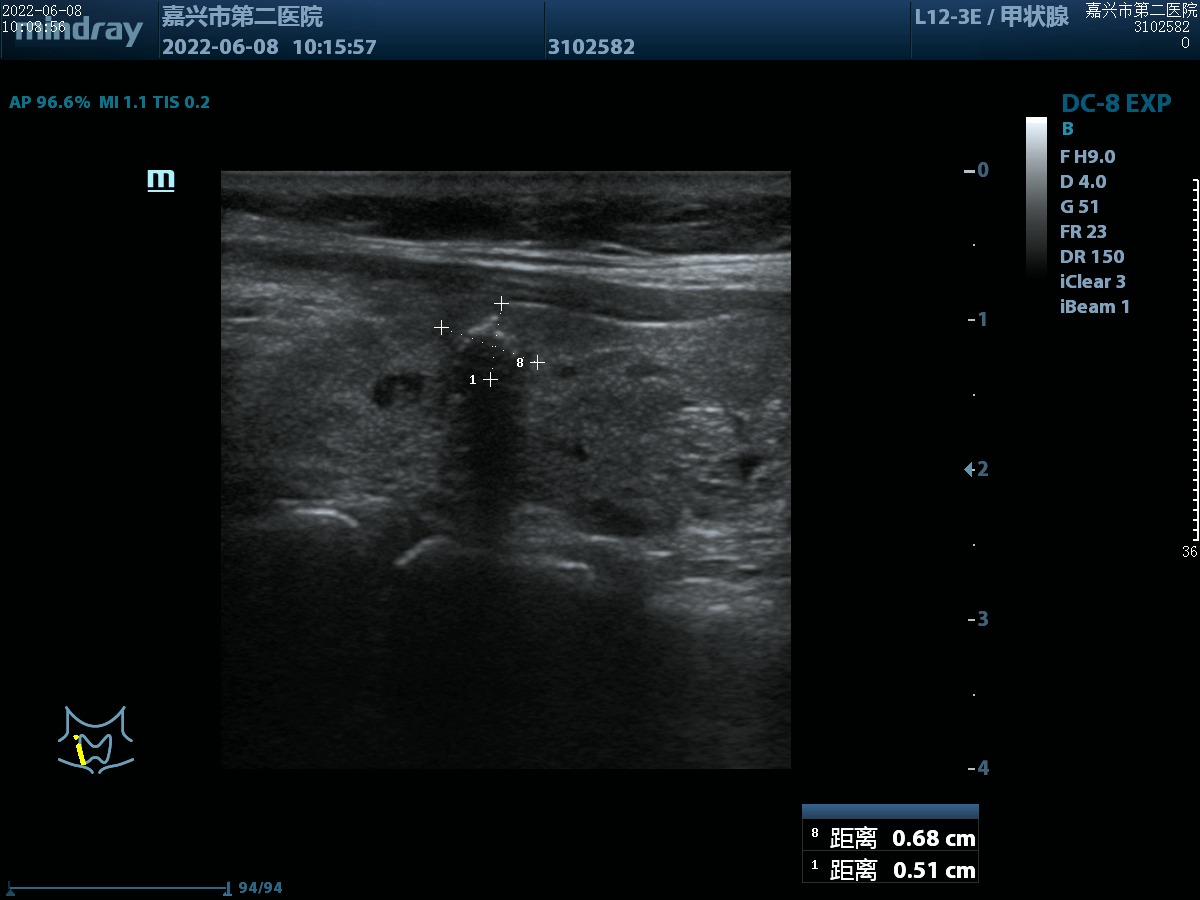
Neck ultrasound for thyroid disease.
Image 1: B-mode, calipers placed.
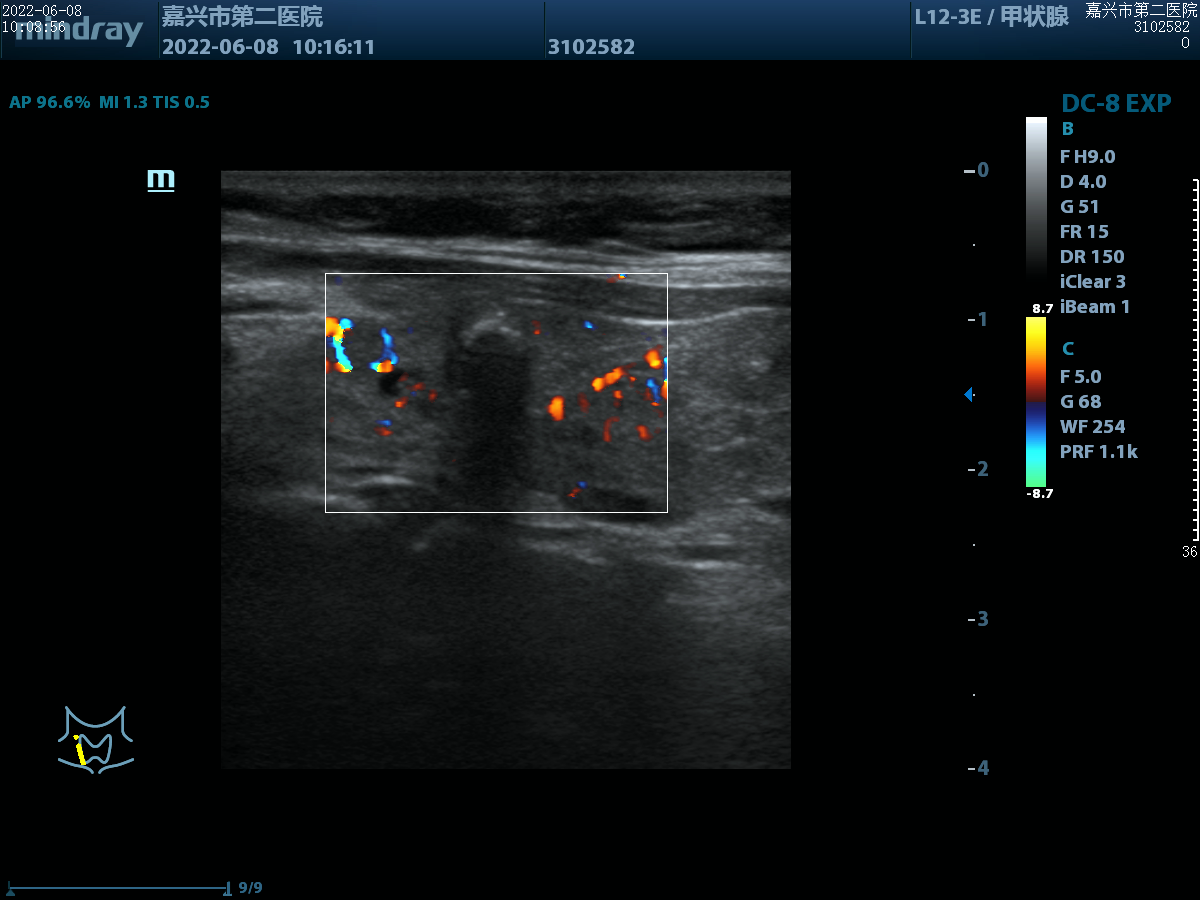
Image 2: Colour flow Doppler.
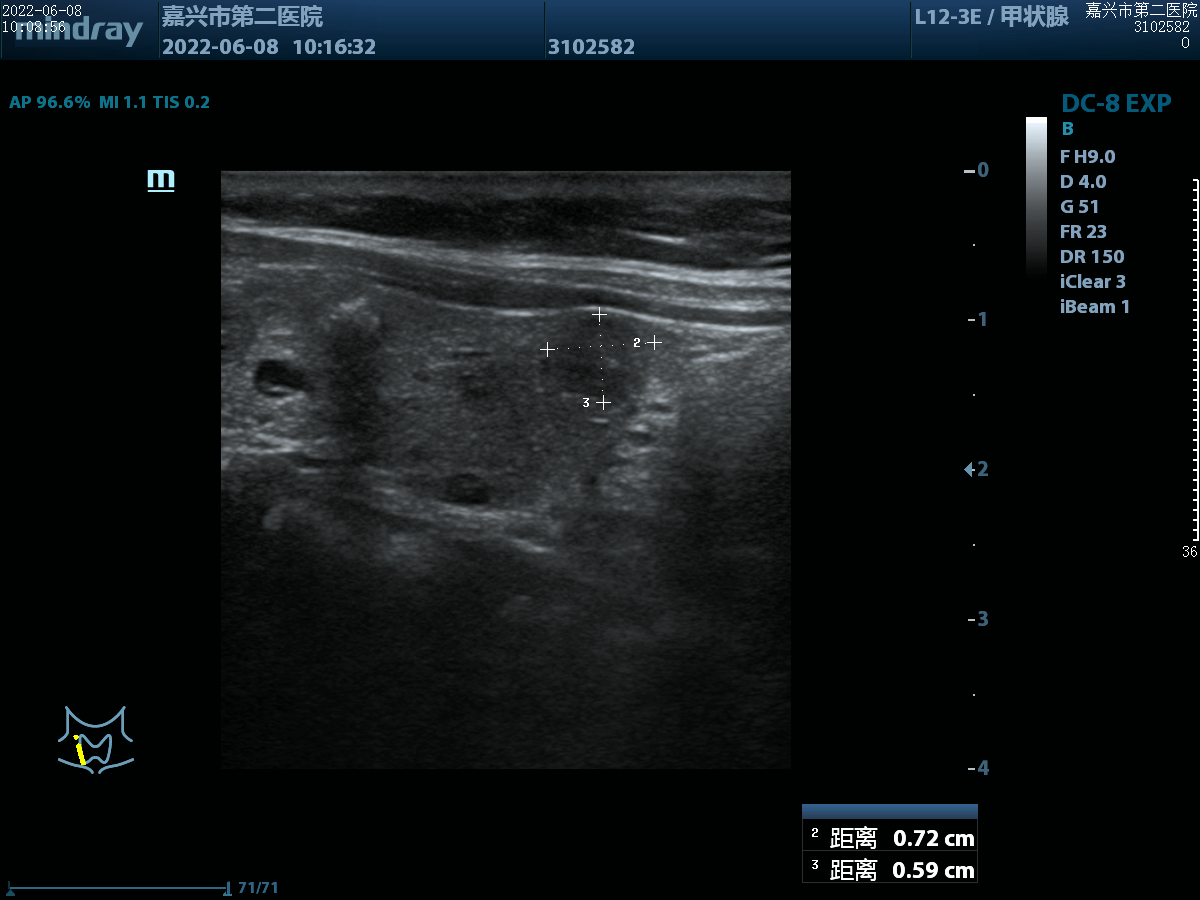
Image 3: B-mode, calipers placed.
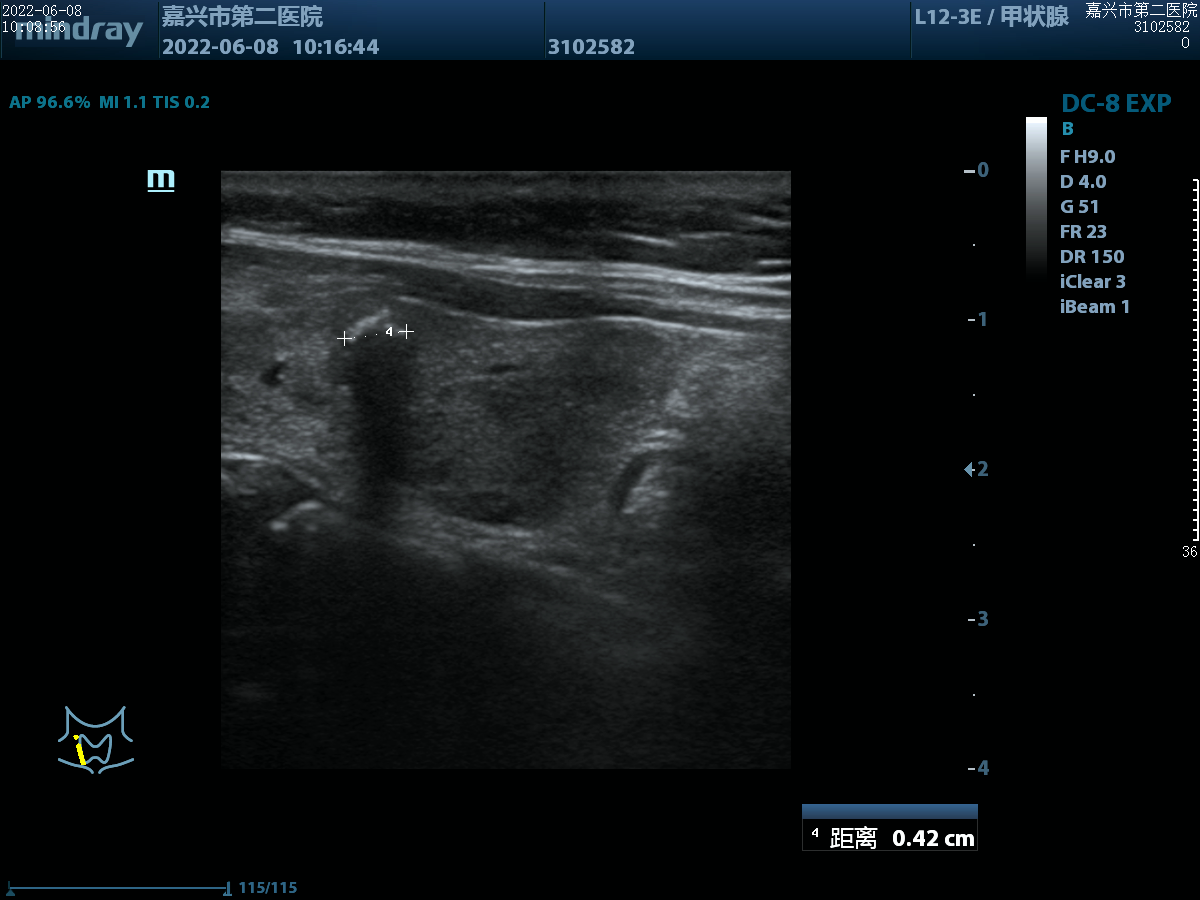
Image 4: B-mode, calipers placed.
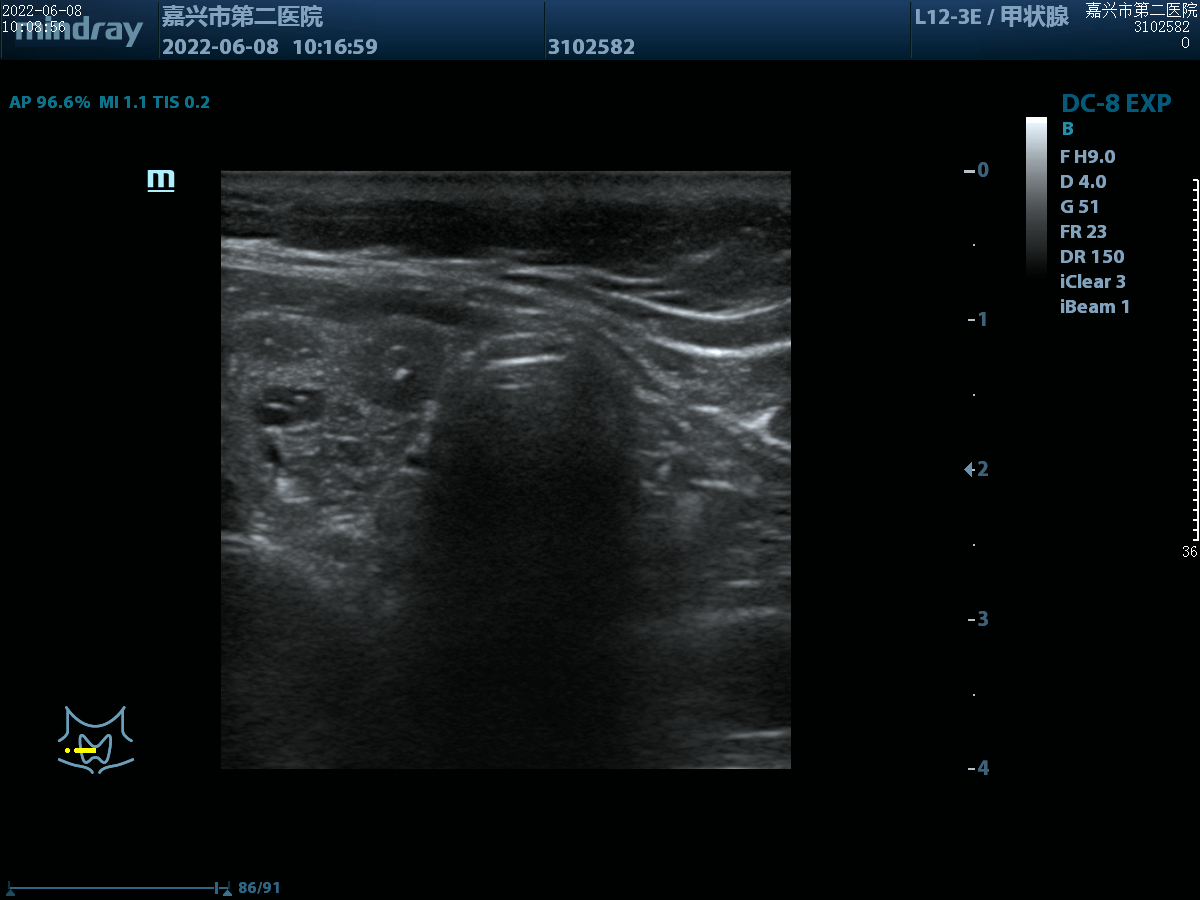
Image 5: B-mode, transverse.
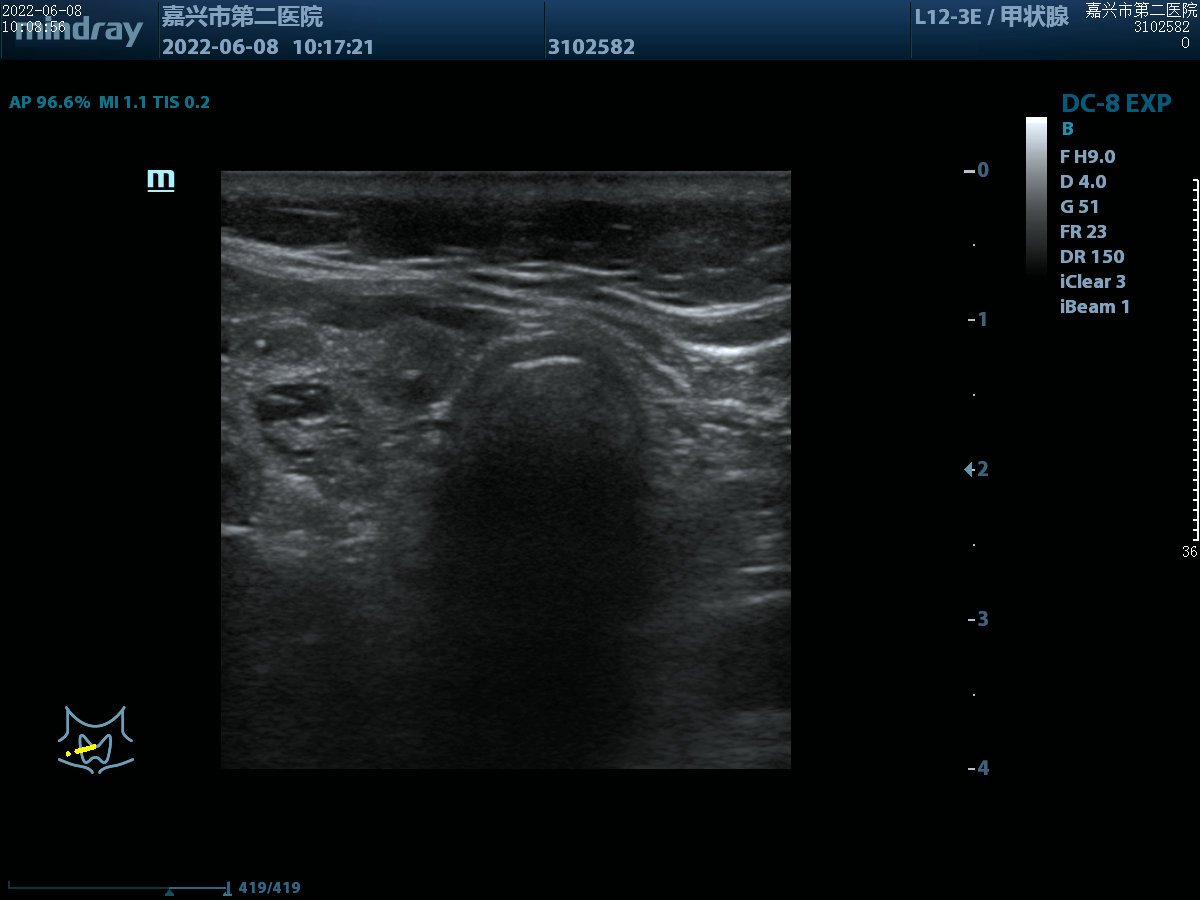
Image 6: B-mode, transverse.
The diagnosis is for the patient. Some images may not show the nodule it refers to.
The thyroid tissue removed at surgery was malignant on histology.